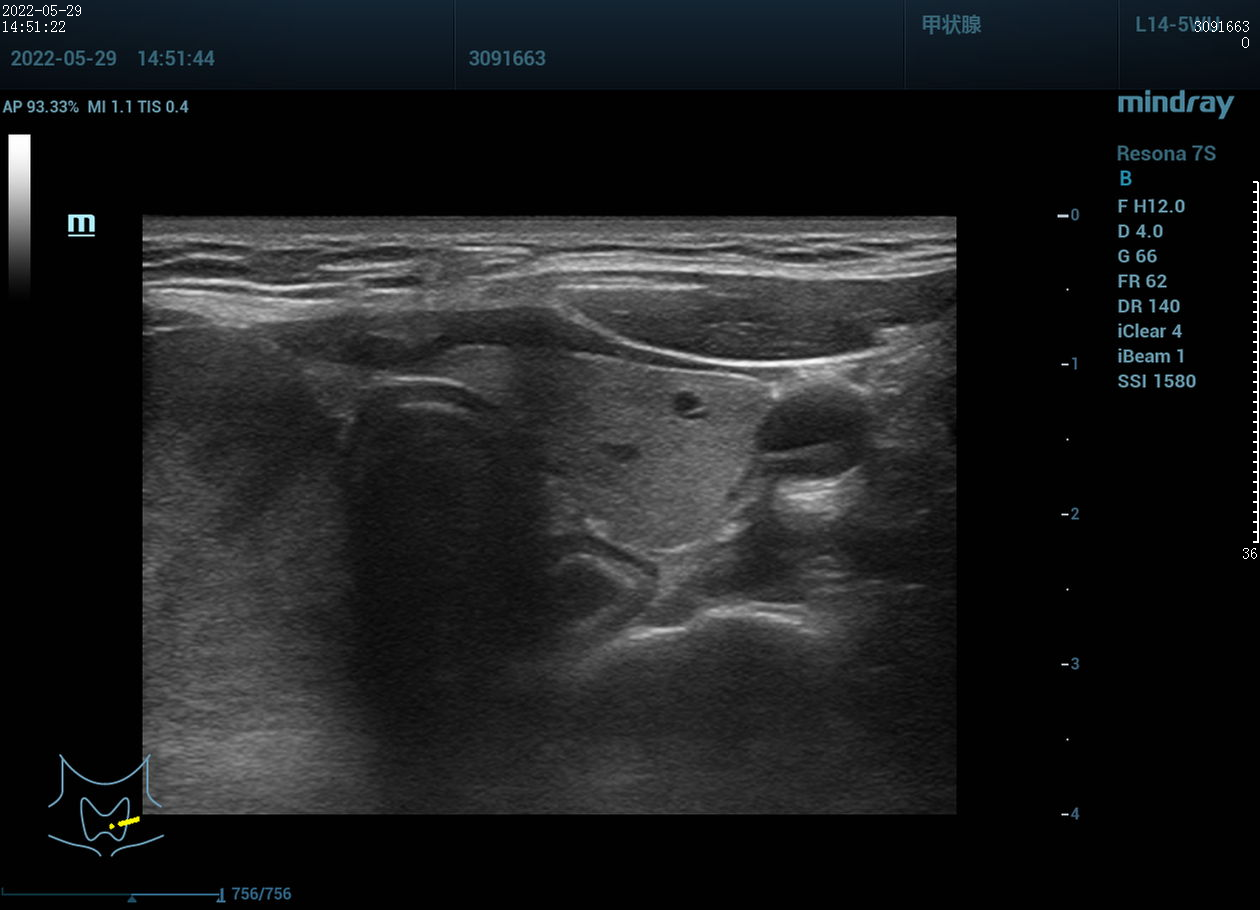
Neck ultrasound for thyroid disease.
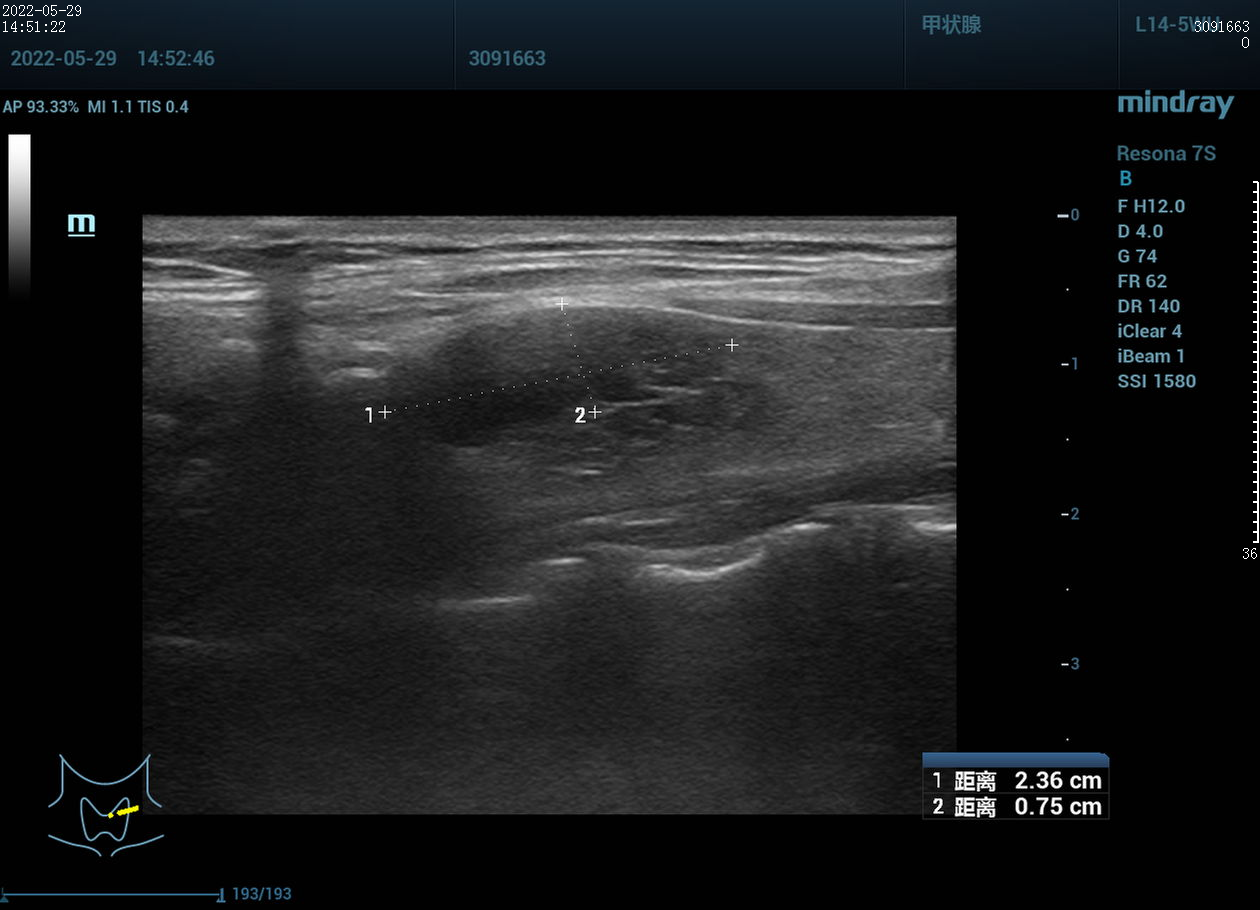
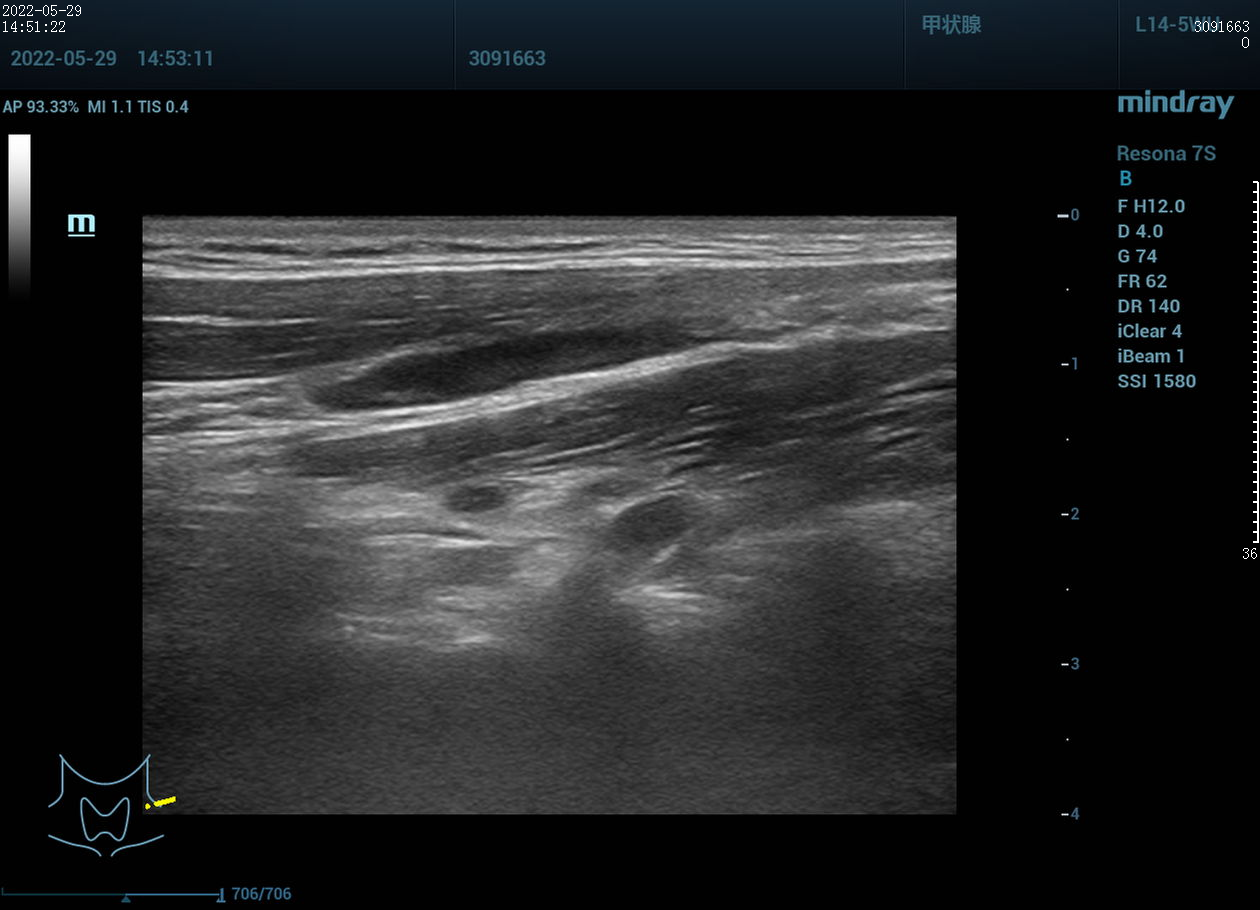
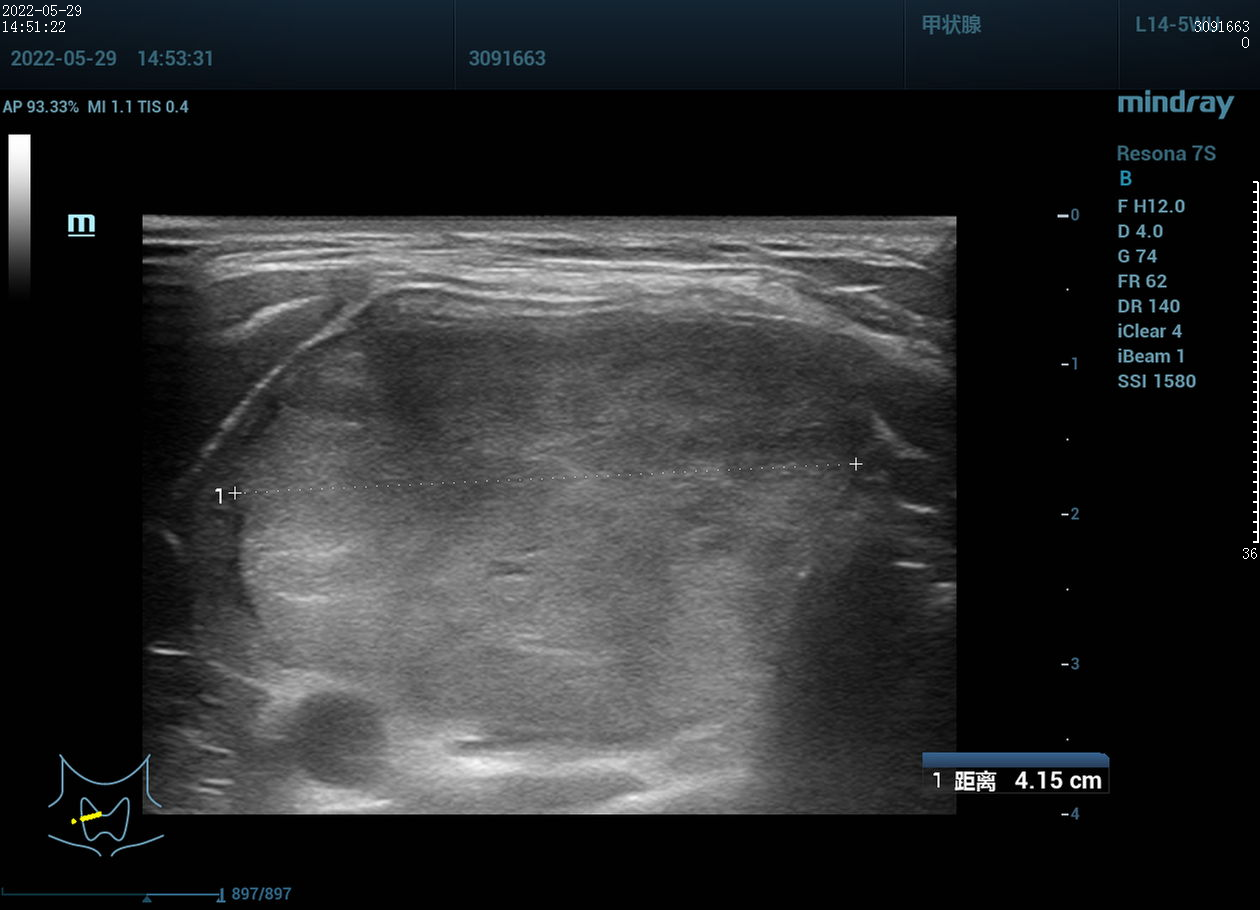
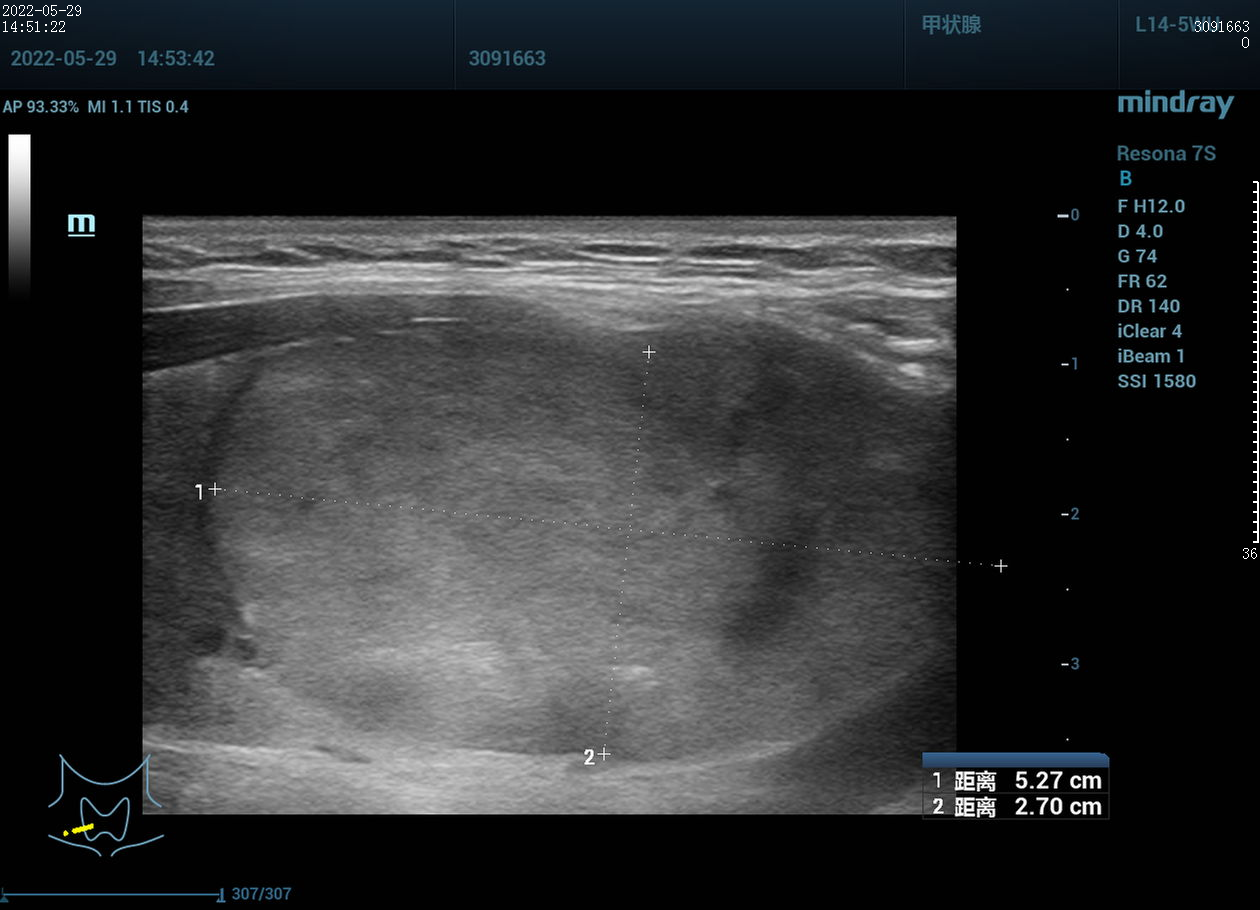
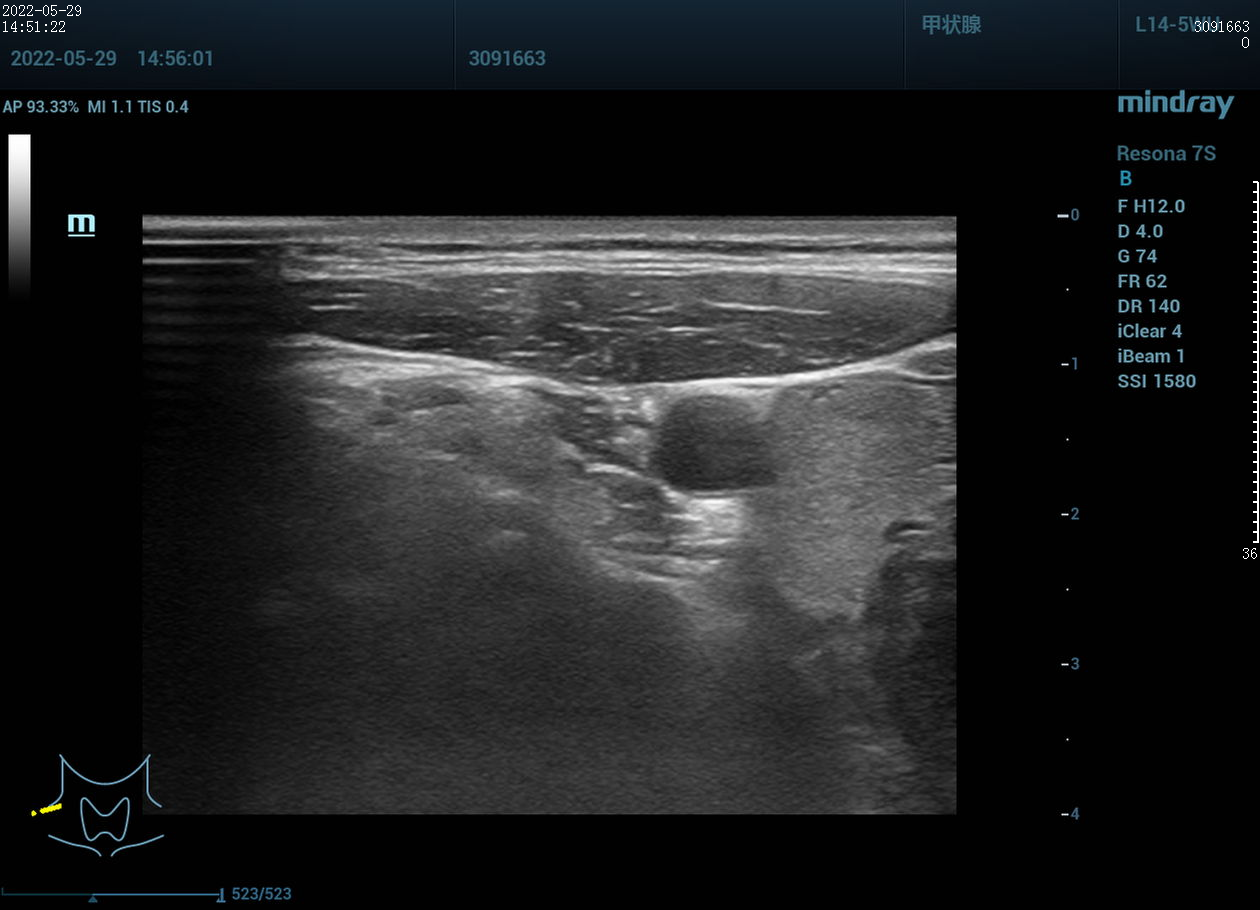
B-mode: all images. Transverse: images 1 and 4. Calipers on images 2, 4 and 5.
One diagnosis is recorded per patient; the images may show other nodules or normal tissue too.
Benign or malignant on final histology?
Benign.